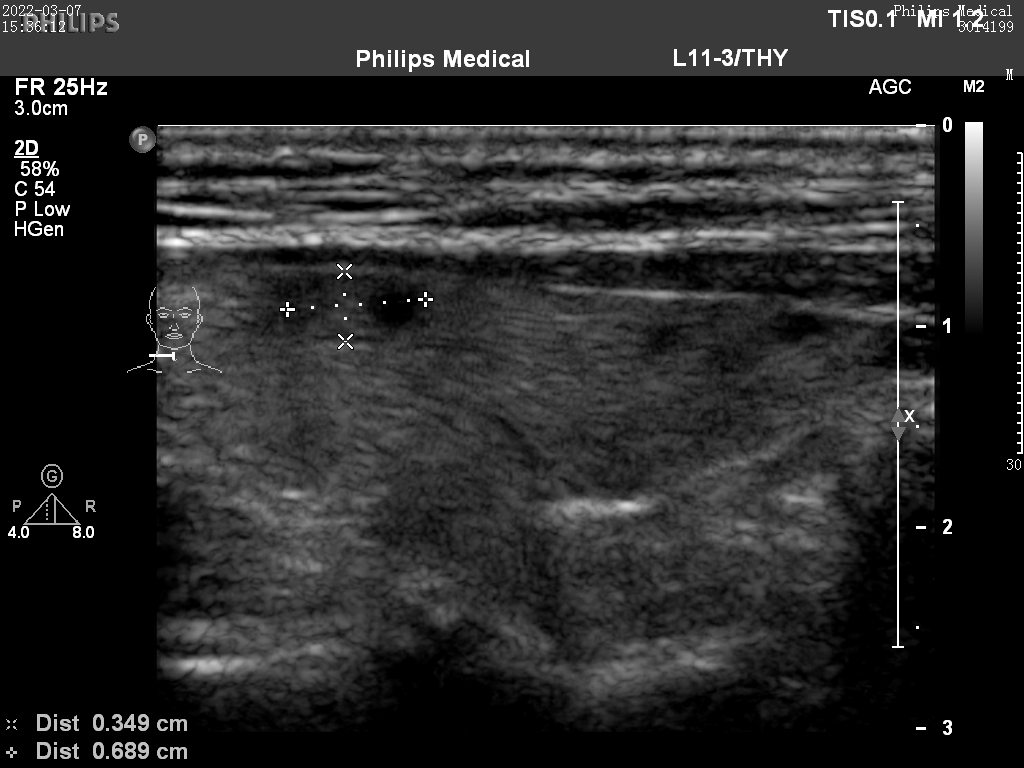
Ultrasound of the thyroid and neck.
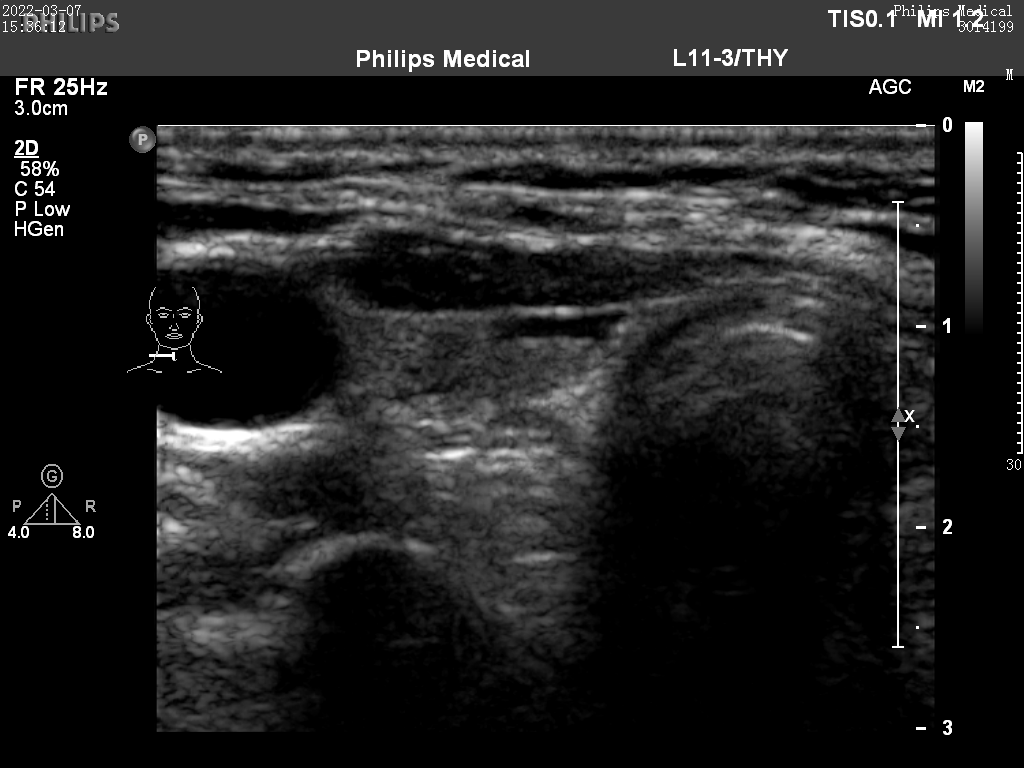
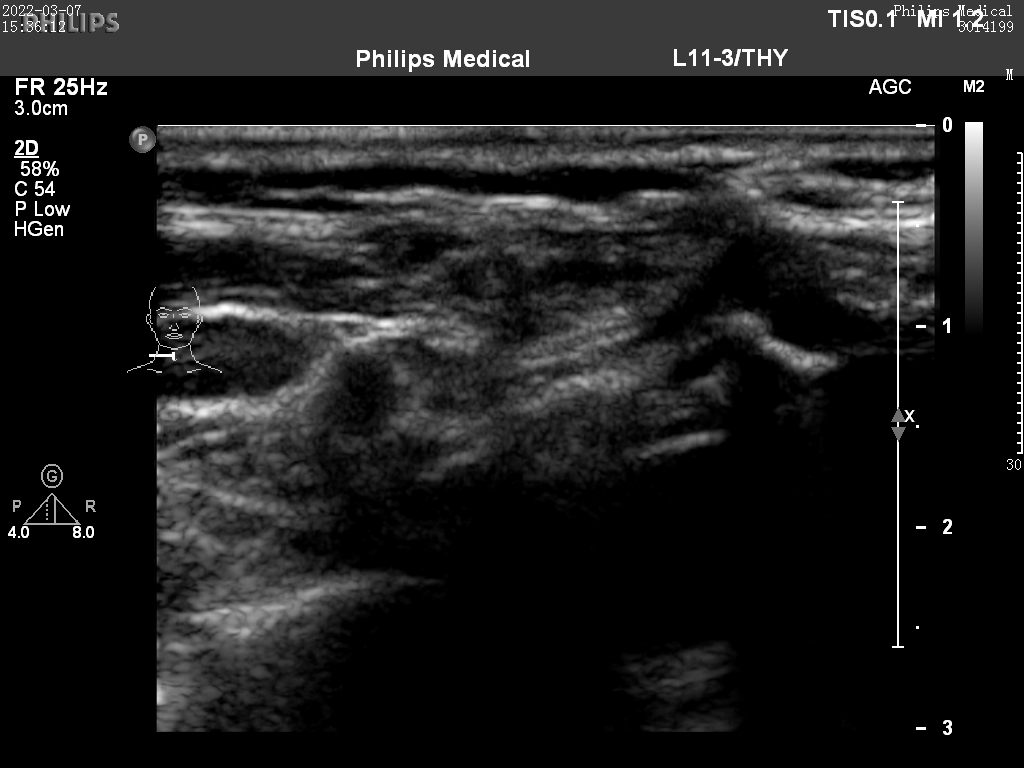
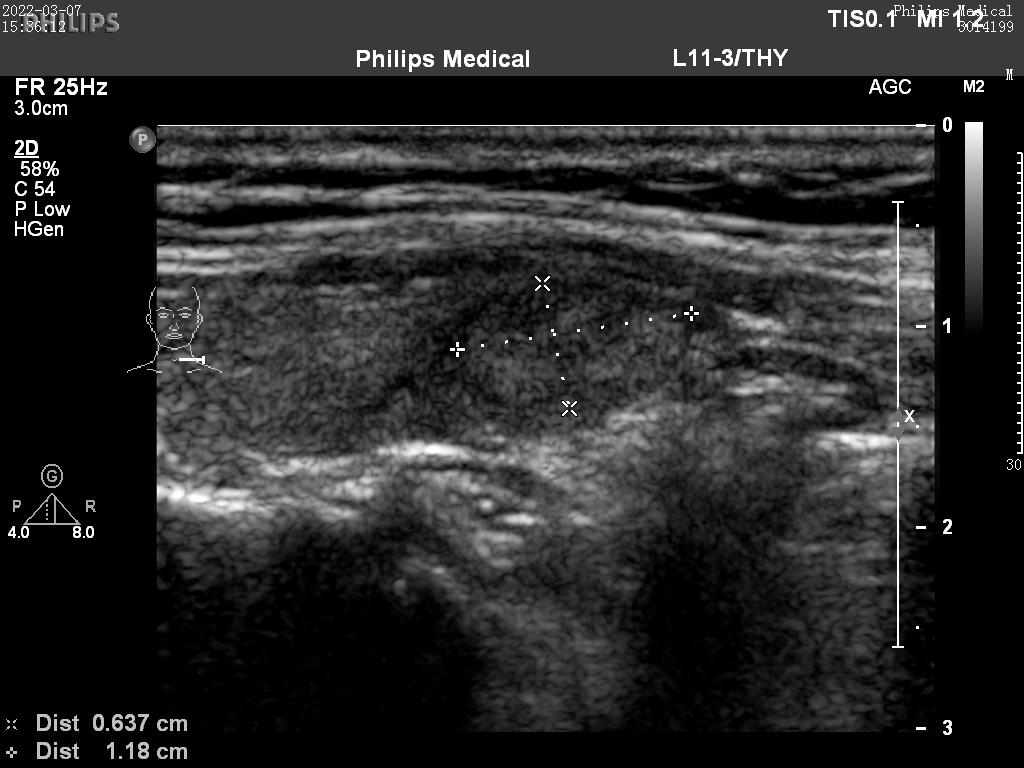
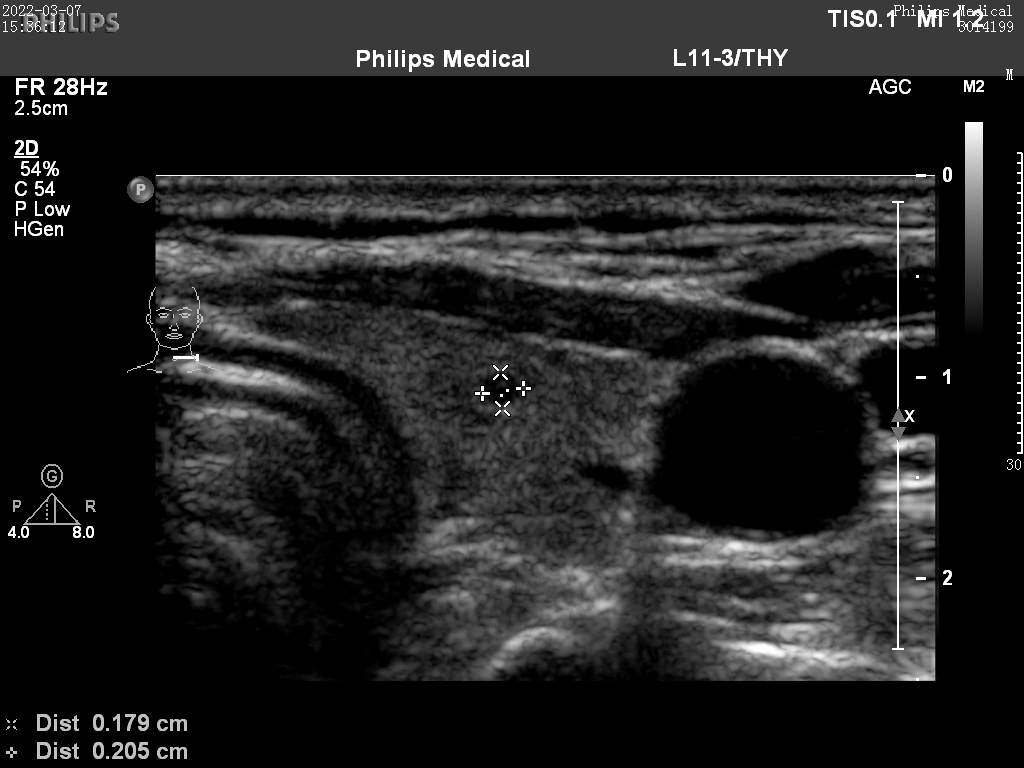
B-mode: all images. Transverse: images 1, 2 and 5. Calipers are placed on images 1, 4 and 5.
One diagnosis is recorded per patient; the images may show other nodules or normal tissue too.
Pathology outcome: benign.